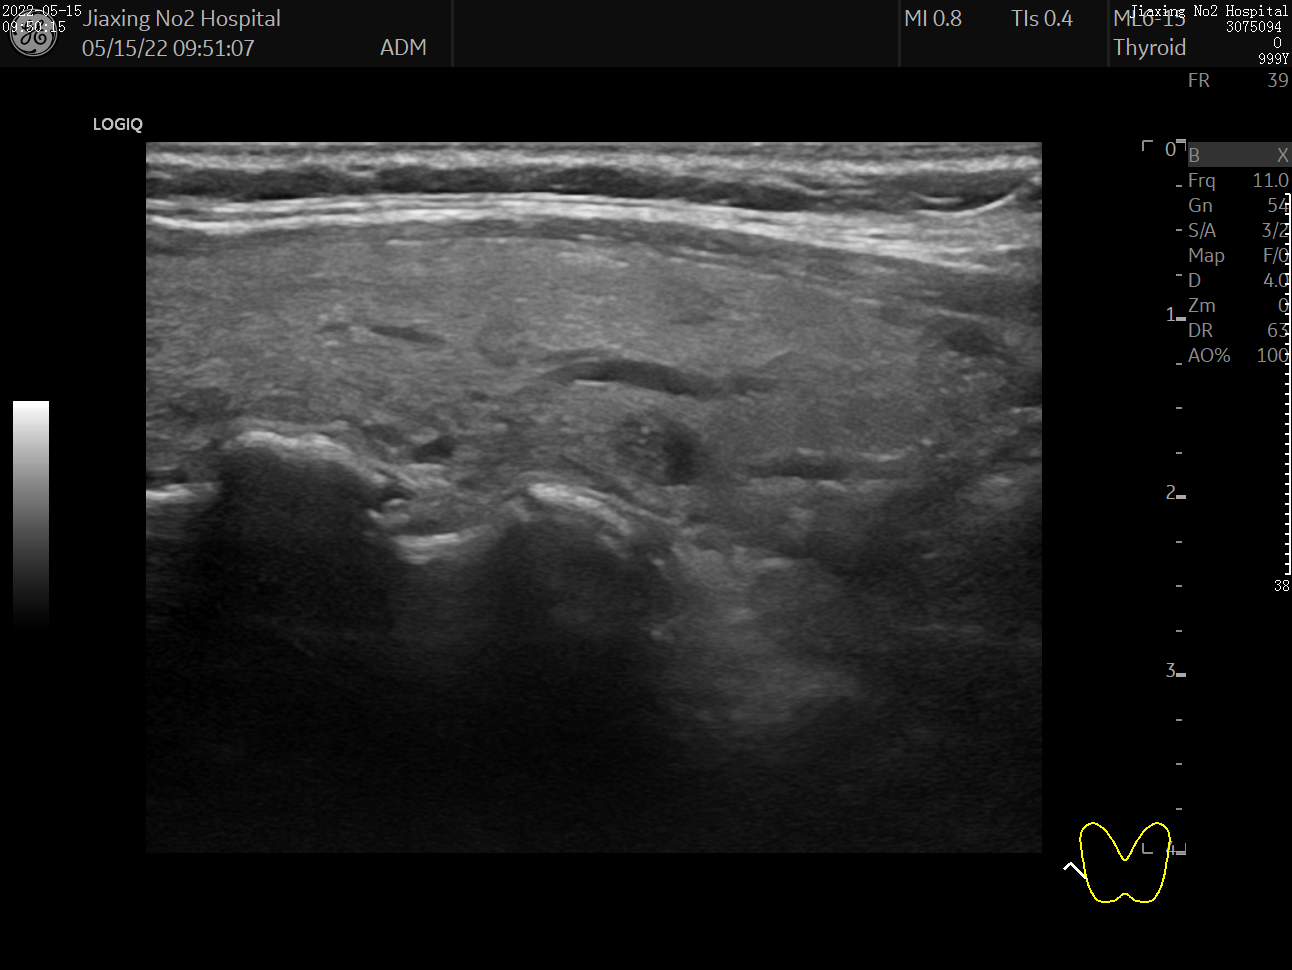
Thyroid and neck sonography.
Image 1: B-mode, longitudinal.
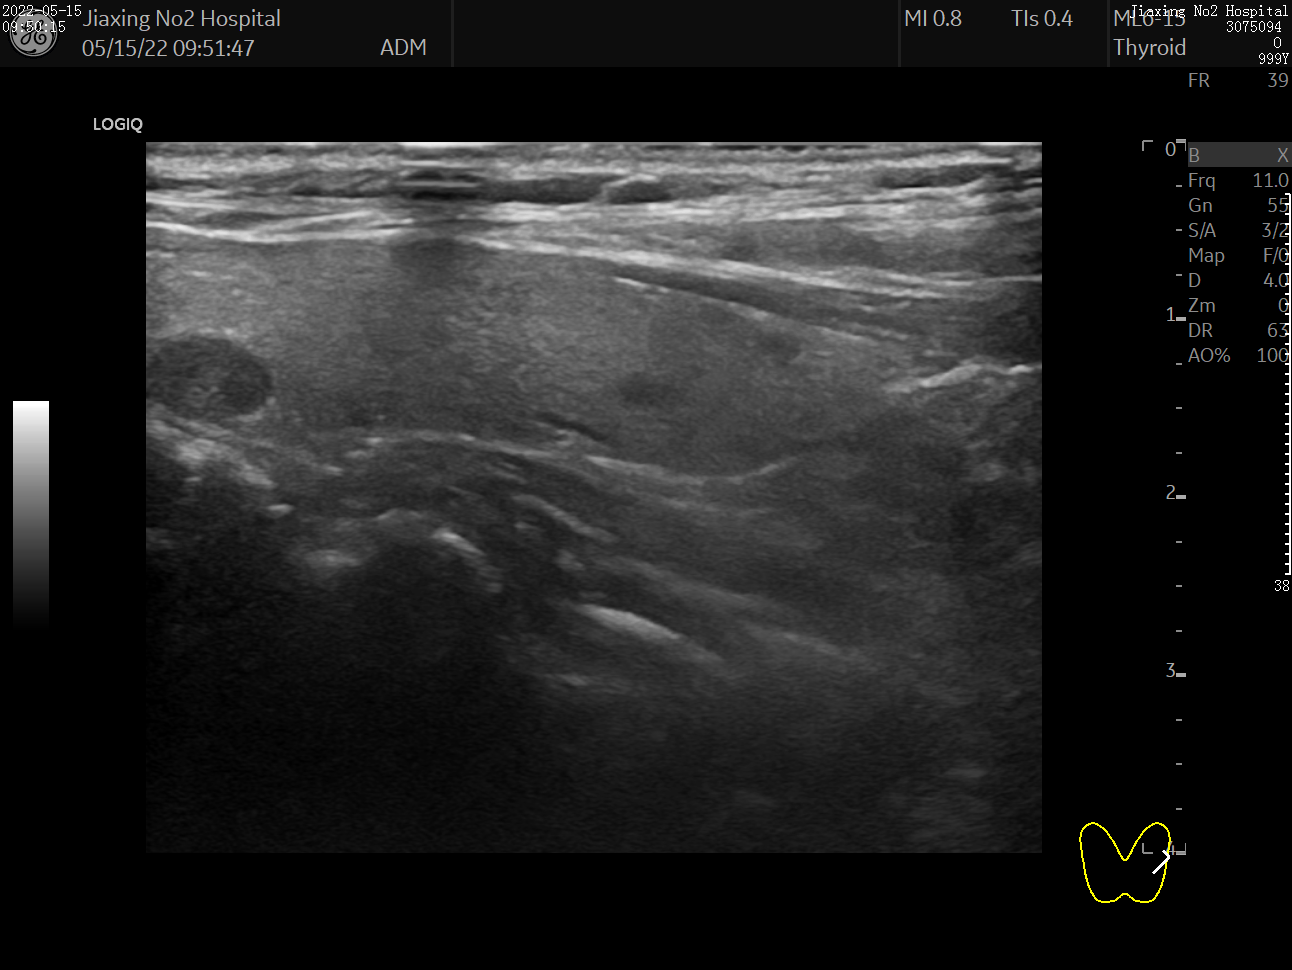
Image 2: B-mode.
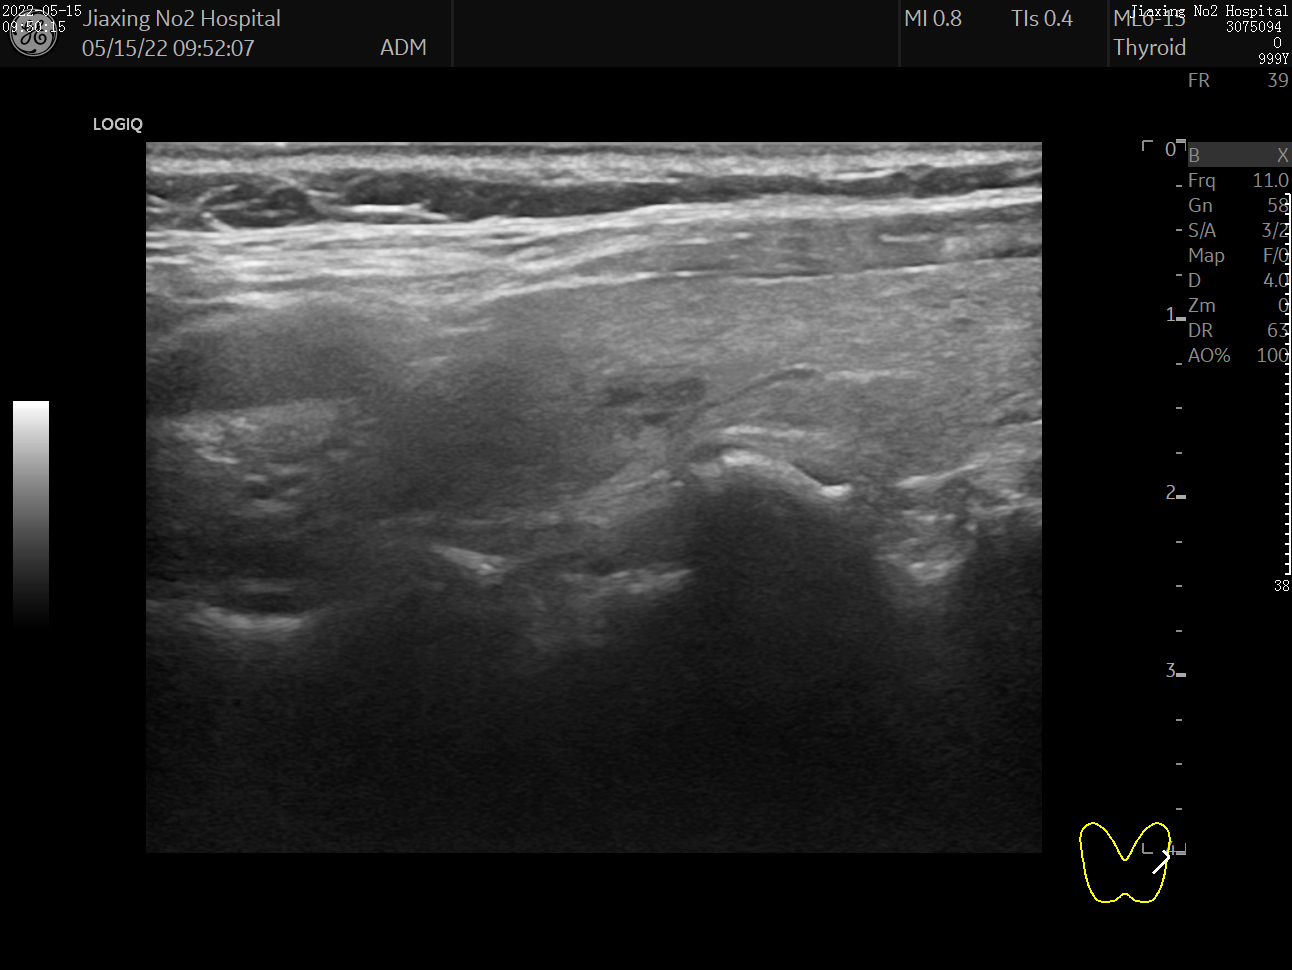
Image 3: B-mode.
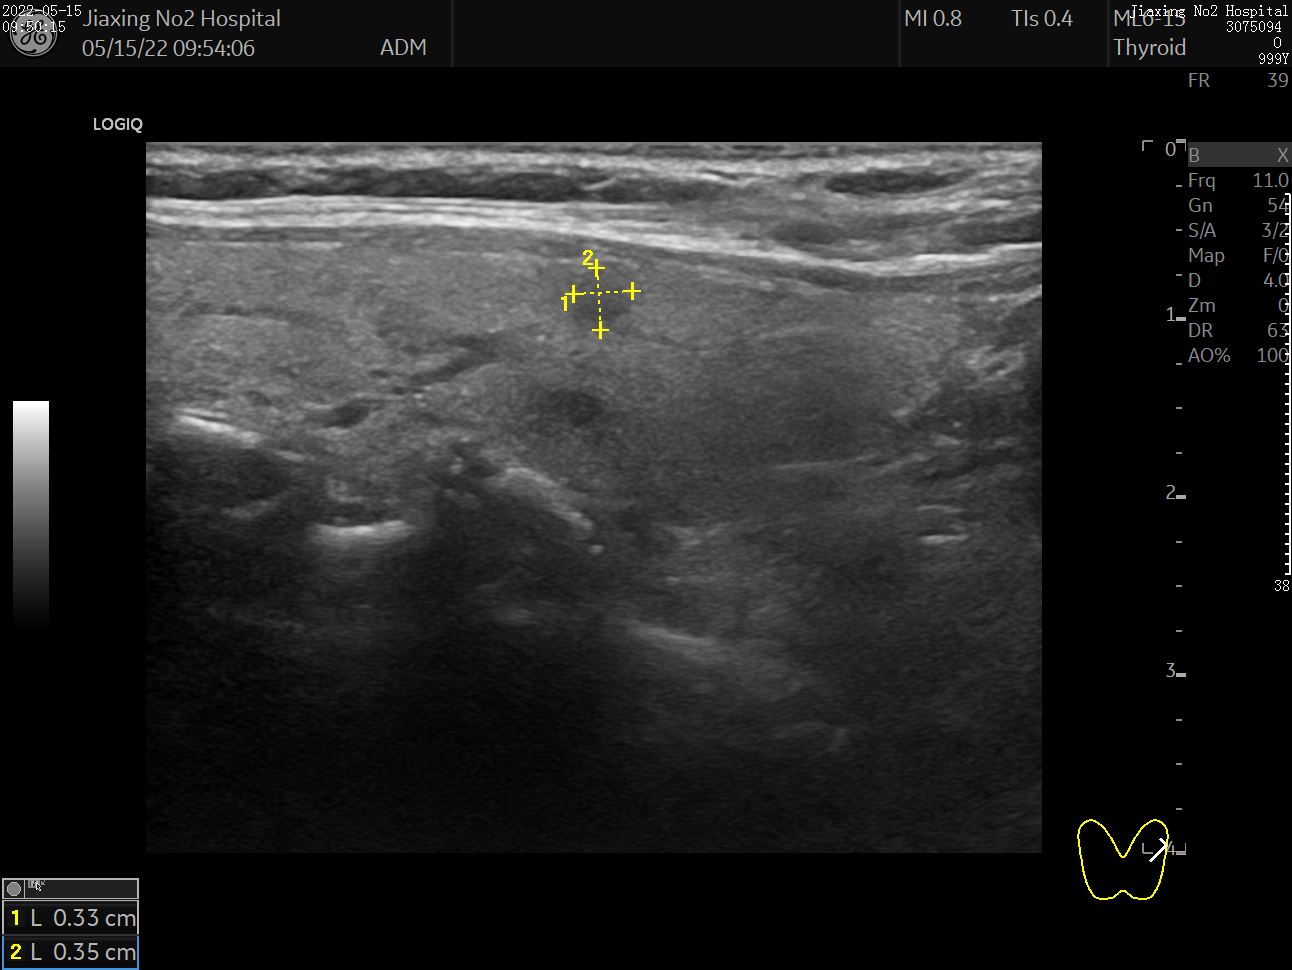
Image 4: B-mode, calipers placed.
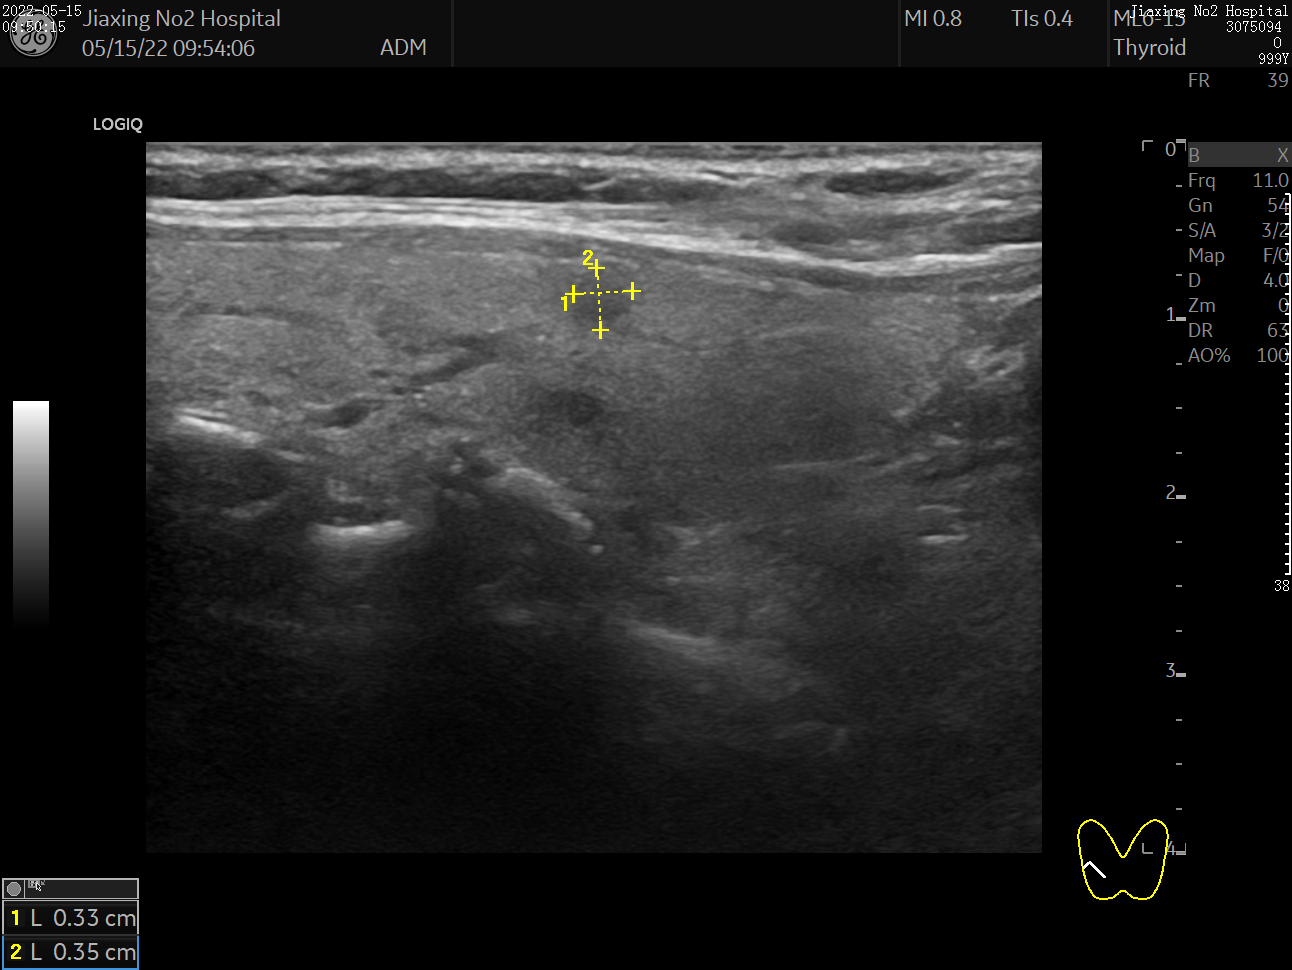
Image 5: B-mode, calipers placed.
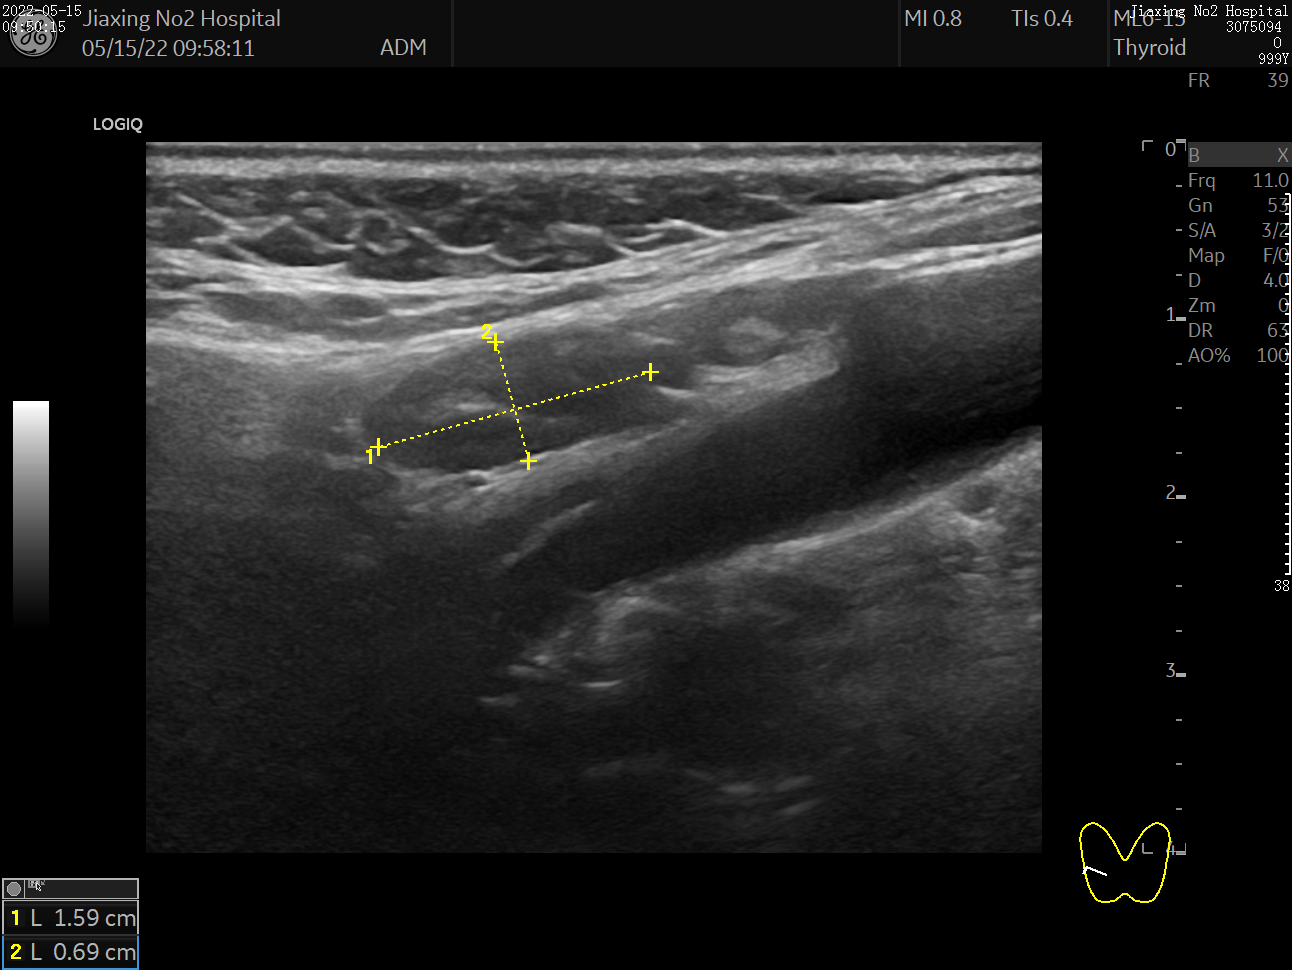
Image 6: B-mode, calipers placed.
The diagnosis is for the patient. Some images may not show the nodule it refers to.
Pathology outcome: malignant.